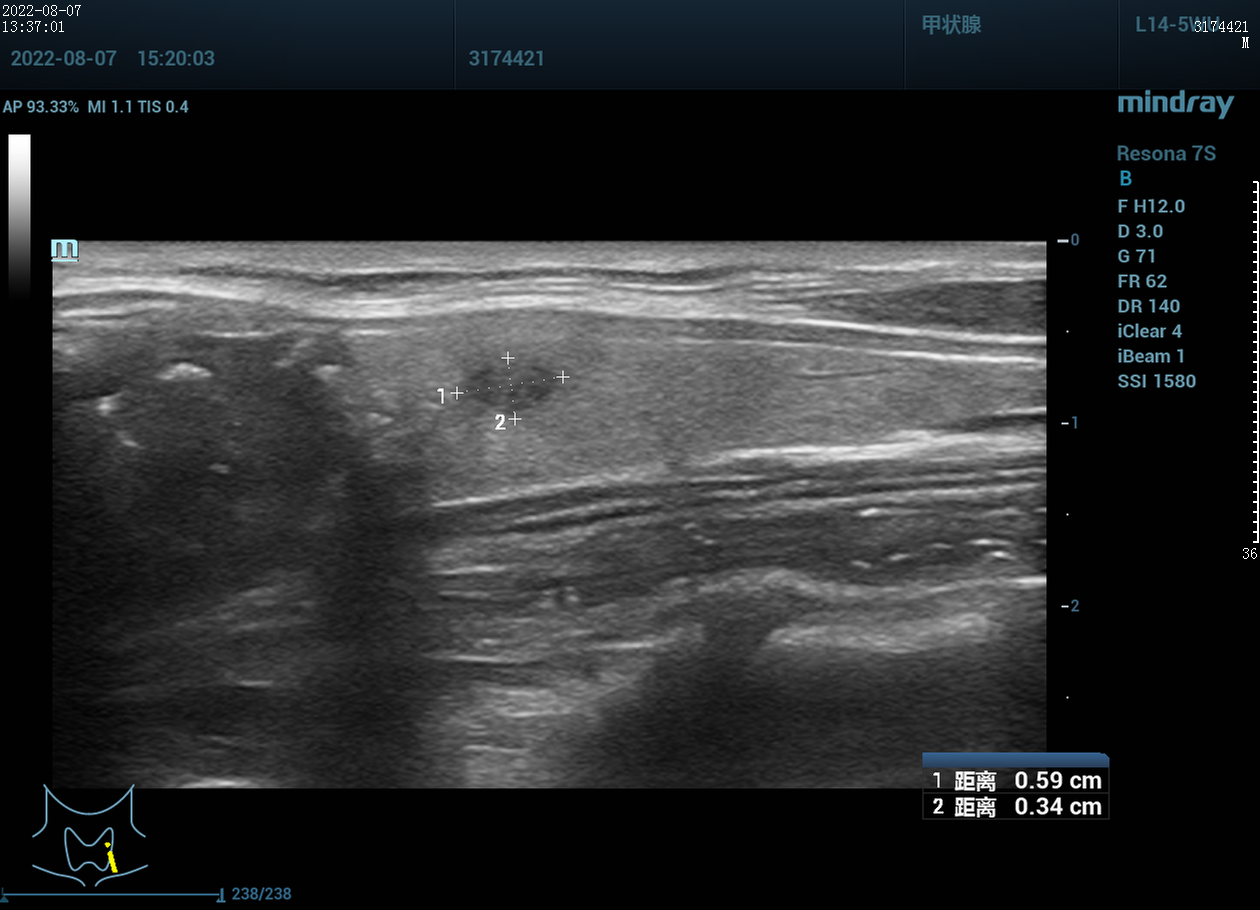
Thyroid sonography.
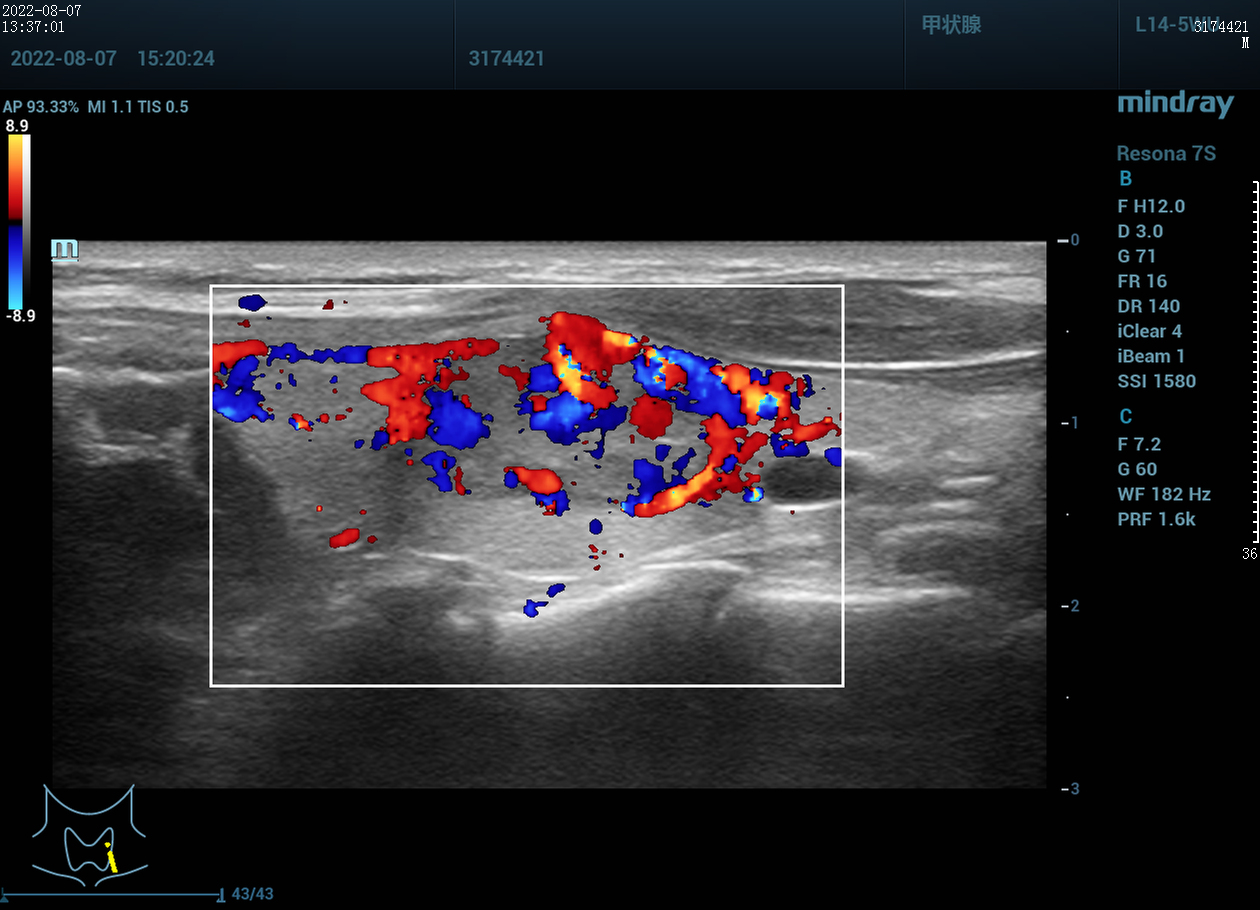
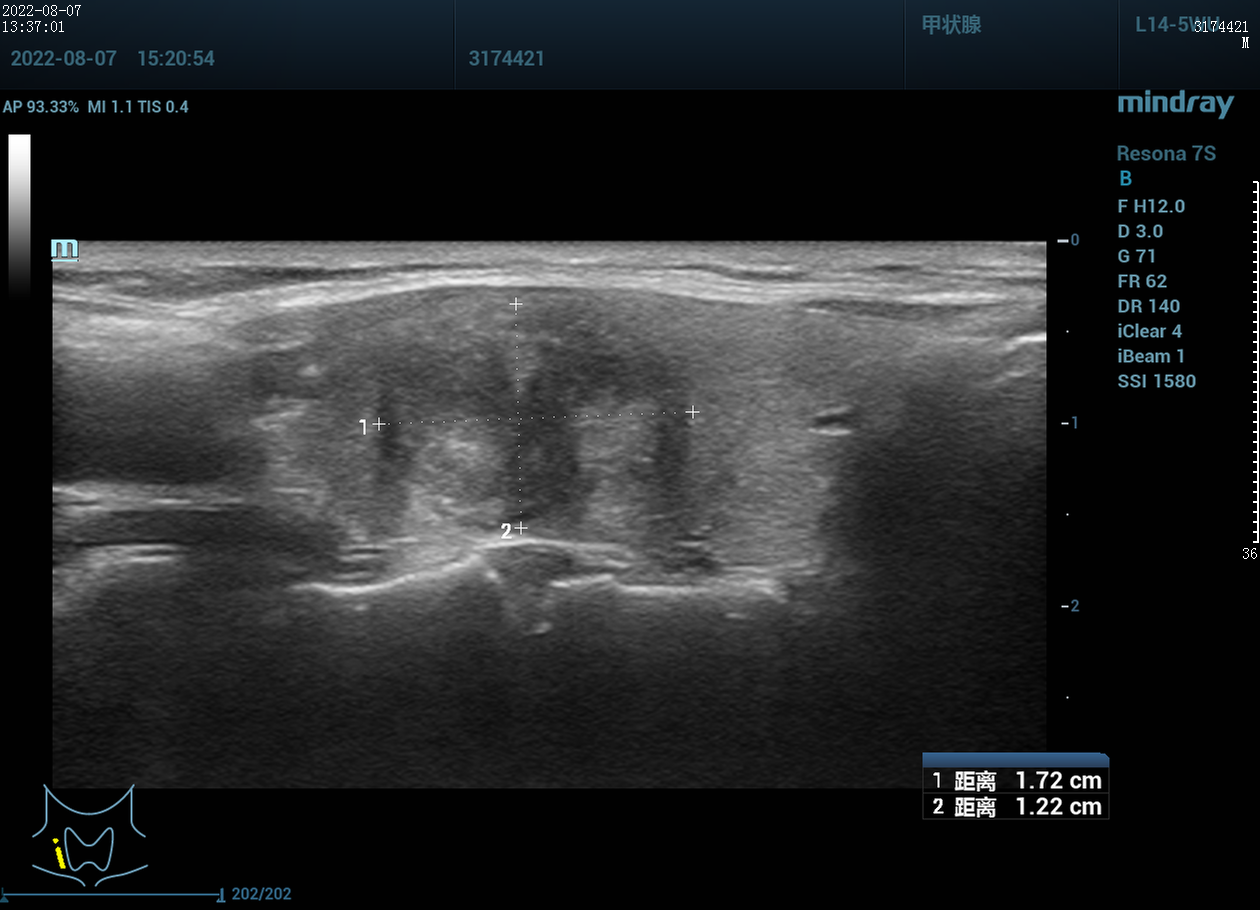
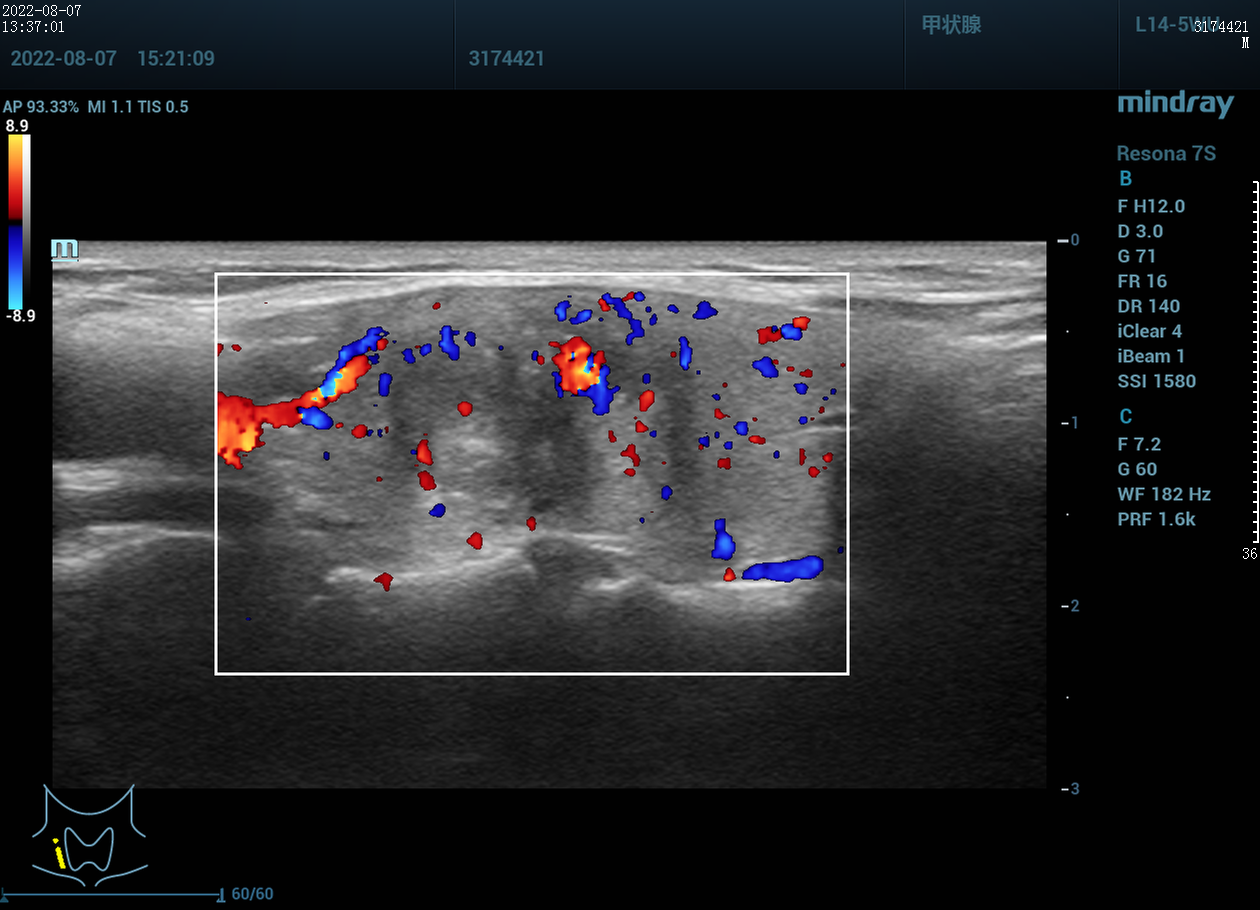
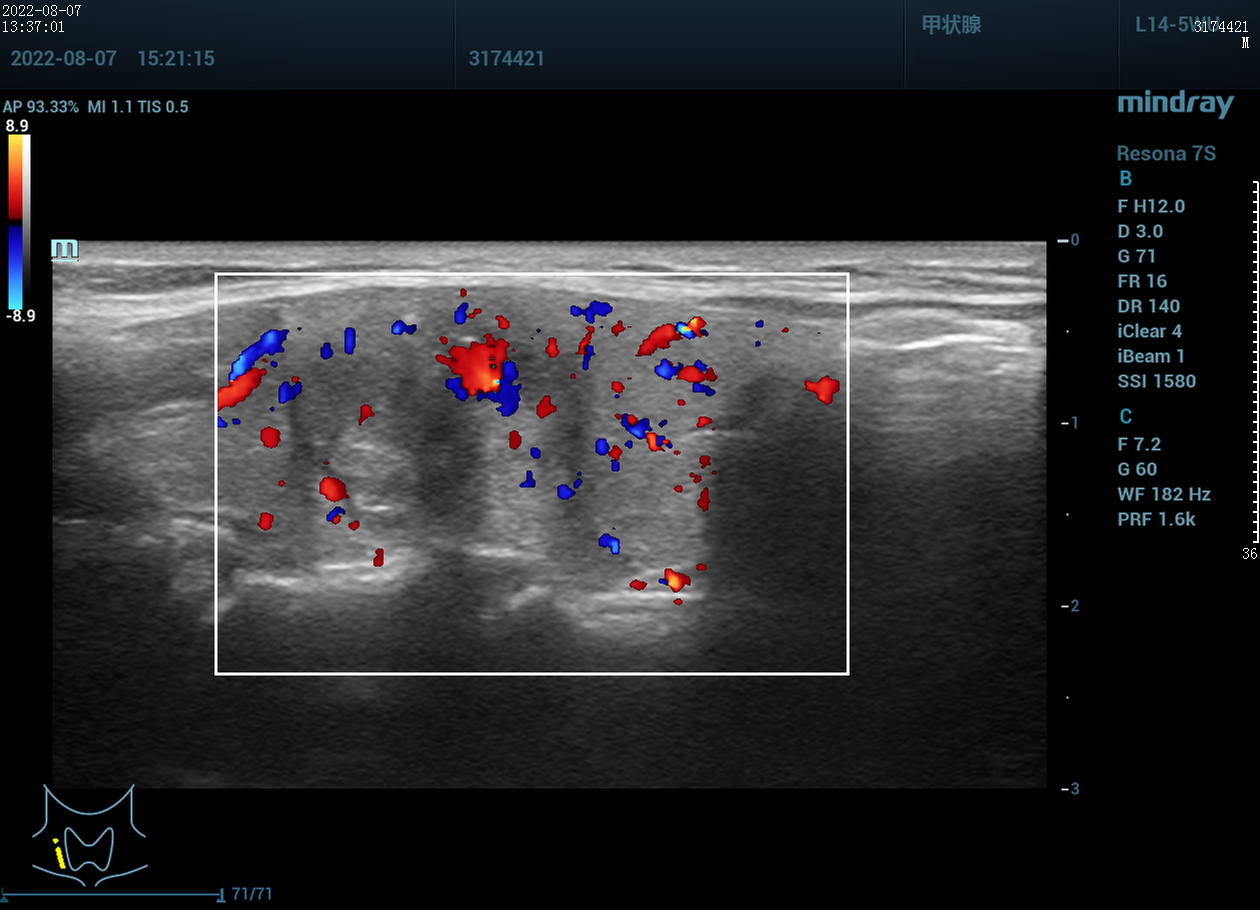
B-mode: images 1 and 3. Colour flow Doppler: images 2, 4 and 5. Longitudinal: images 1, 4 and 5. Calipers on images 1 and 3.
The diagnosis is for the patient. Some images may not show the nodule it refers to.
Histology (surgical specimen): malignant.